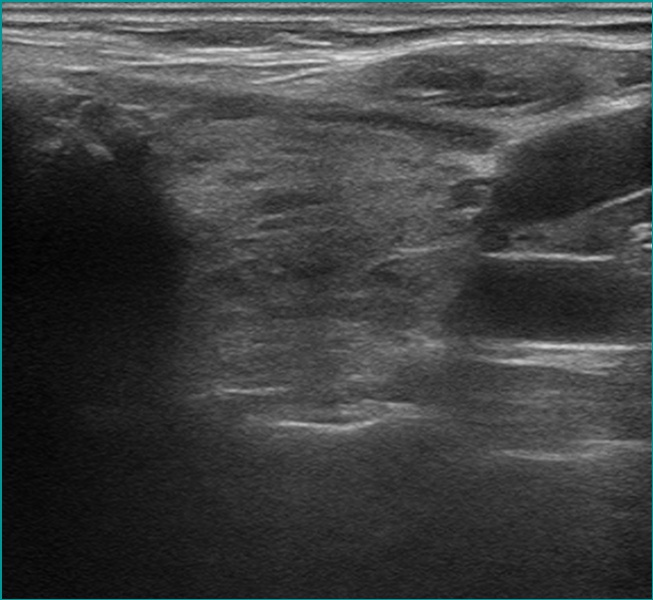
Ultrasound of the thyroid and neck.
Image 1: B-mode, transverse.
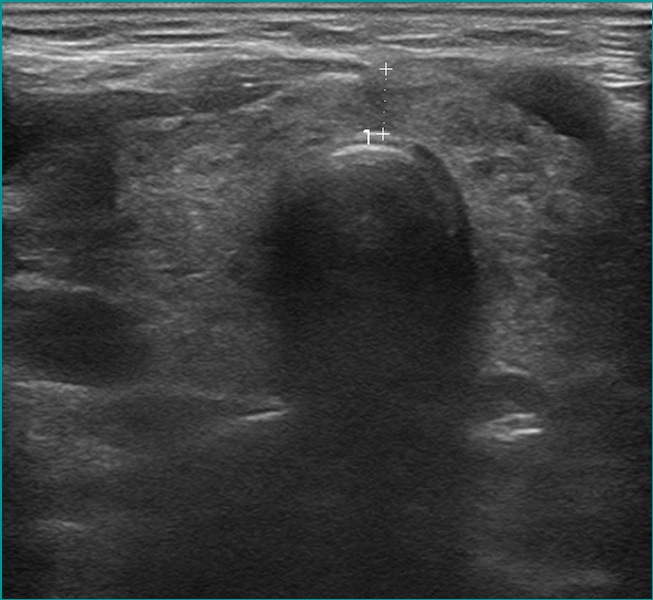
Image 2: B-mode, transverse, calipers placed.
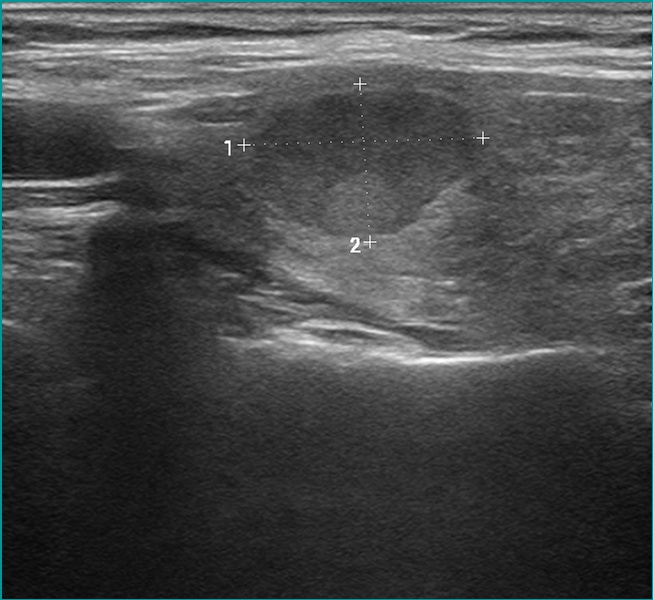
Image 3: B-mode, calipers placed.
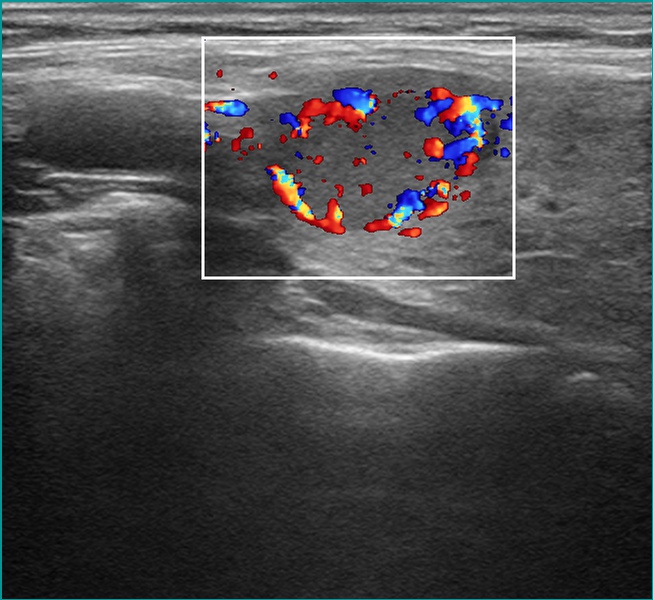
Image 4: Colour Doppler.
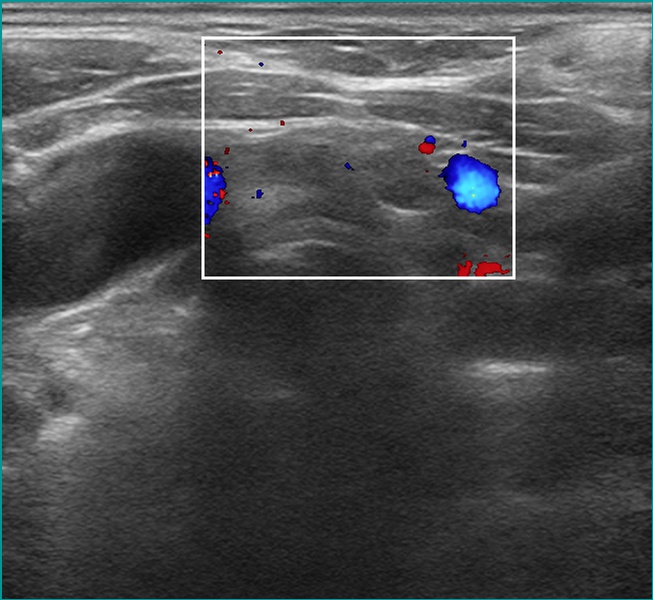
Image 5: Colour Doppler.
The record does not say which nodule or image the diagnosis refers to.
Histology (surgical specimen): malignant.